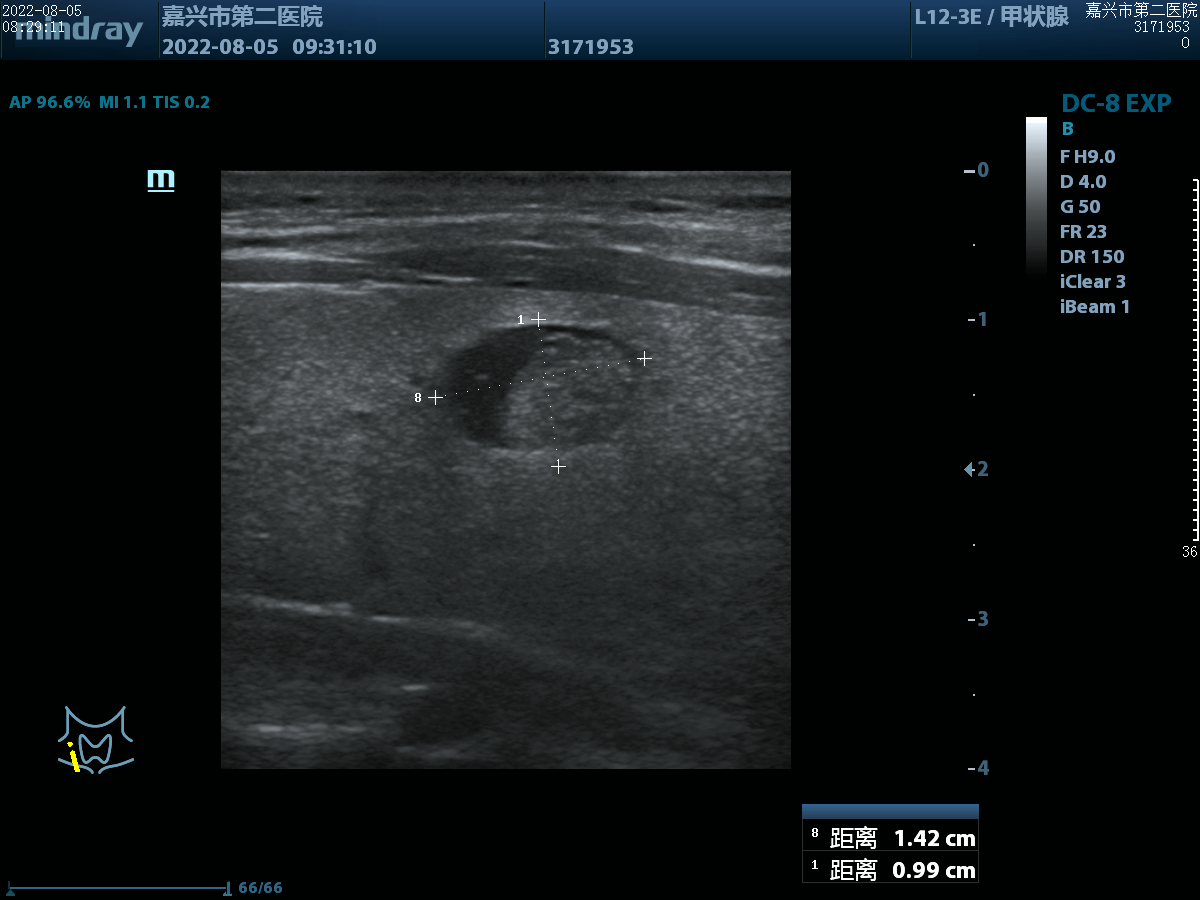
Ultrasound of the thyroid gland.
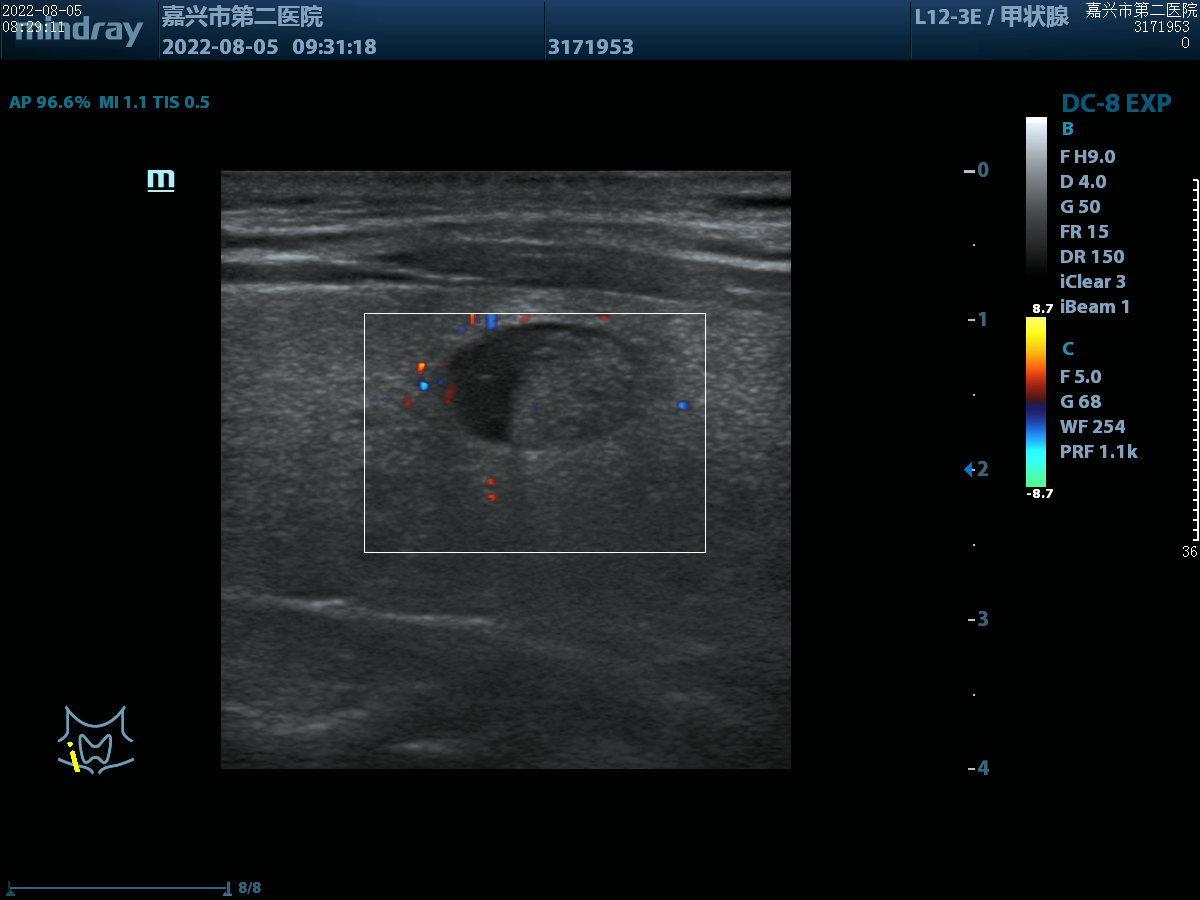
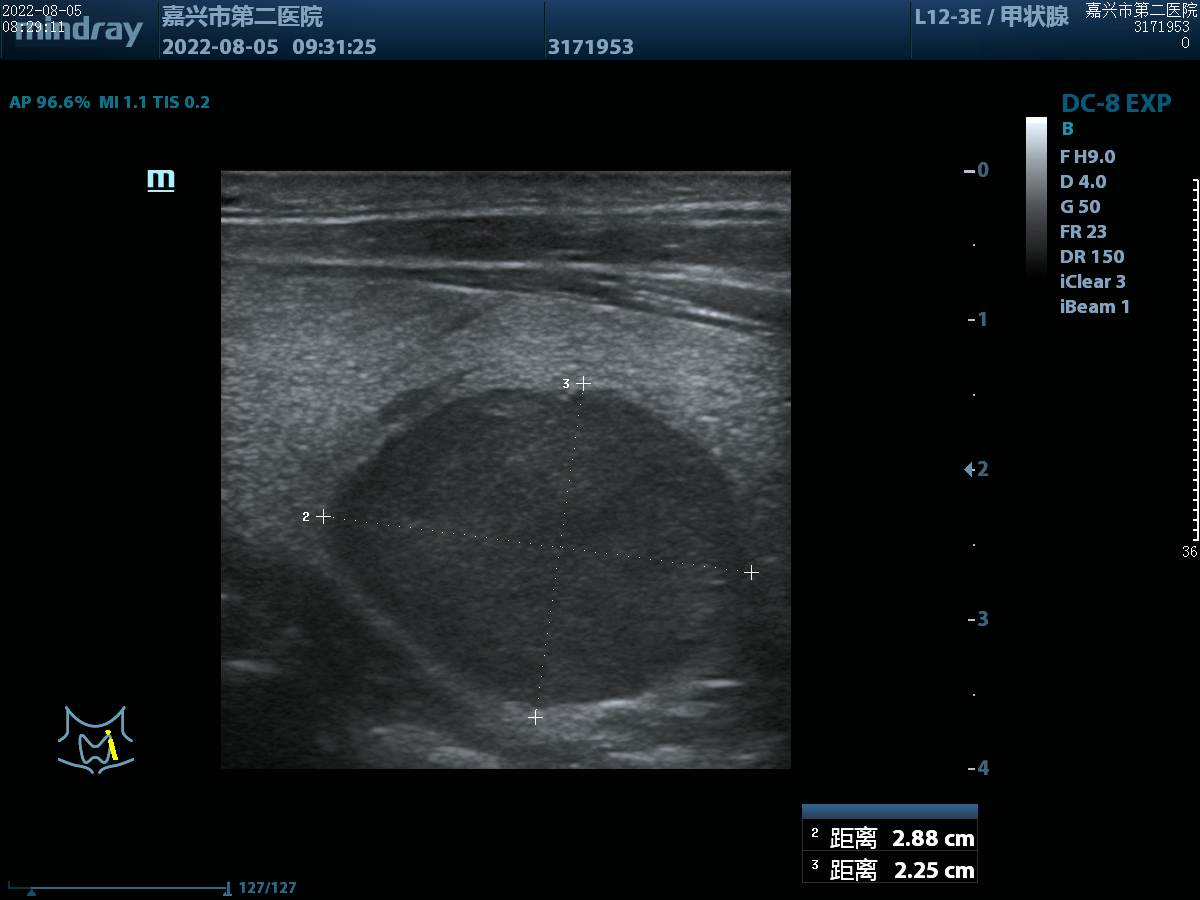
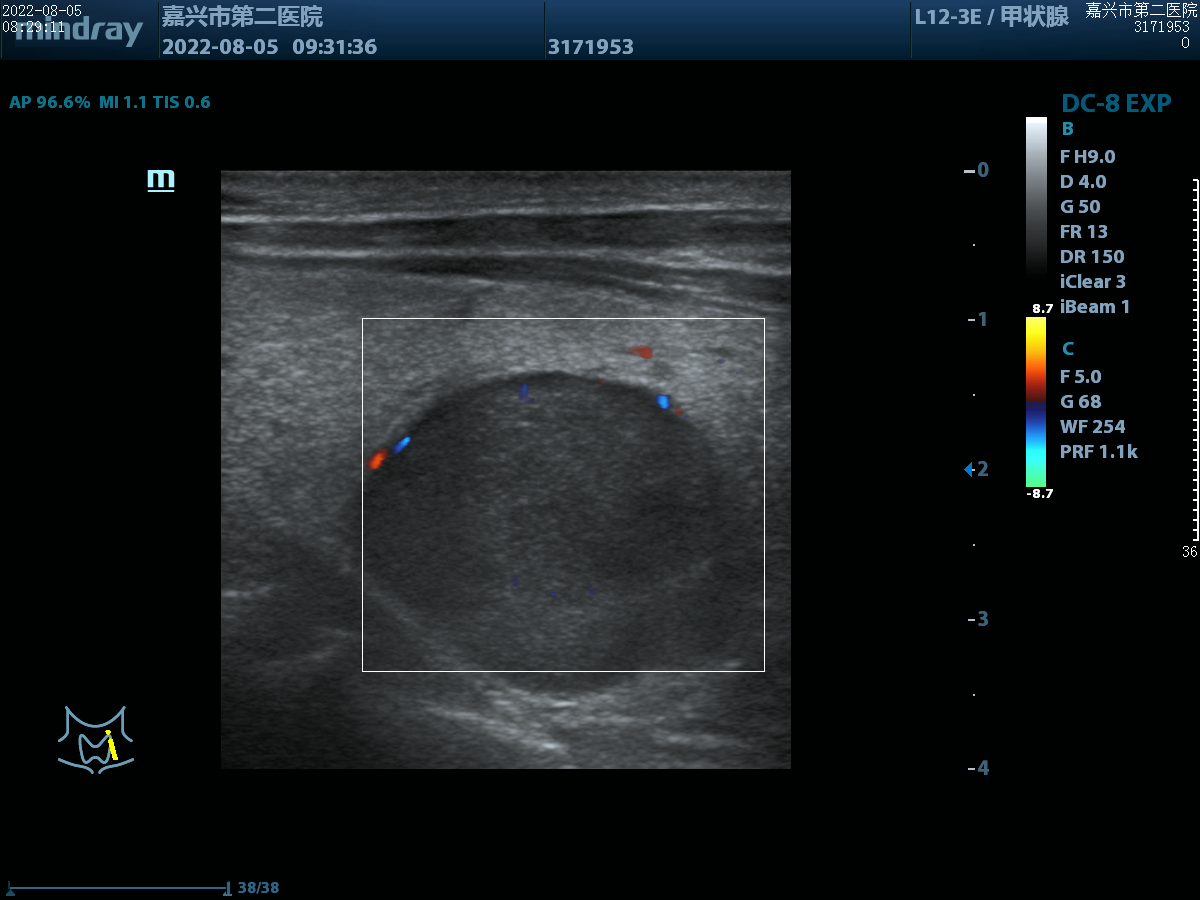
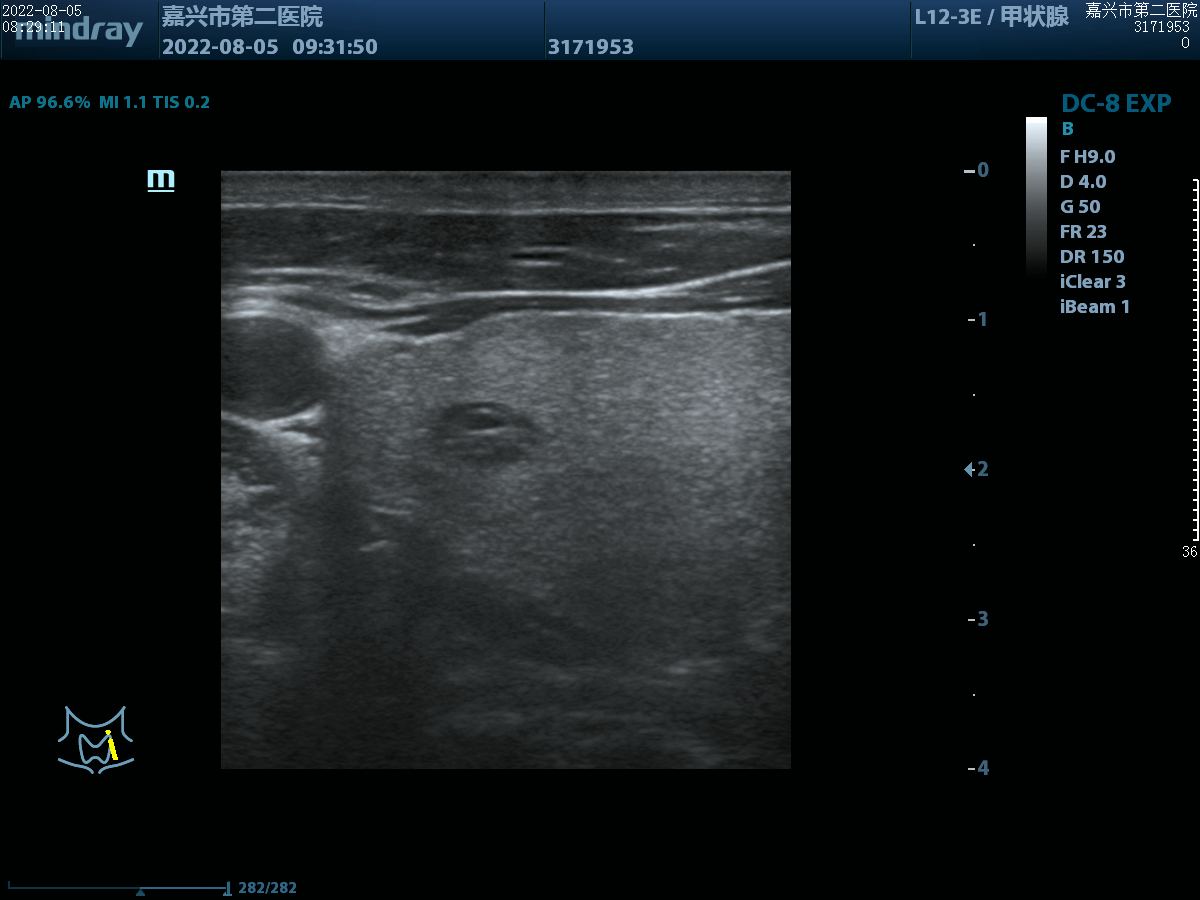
Grey-scale: images 1, 3 and 5. Colour flow Doppler: images 2 and 4. Calipers on images 1 and 3.
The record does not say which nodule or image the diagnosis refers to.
The thyroid tissue removed at surgery was benign on histology.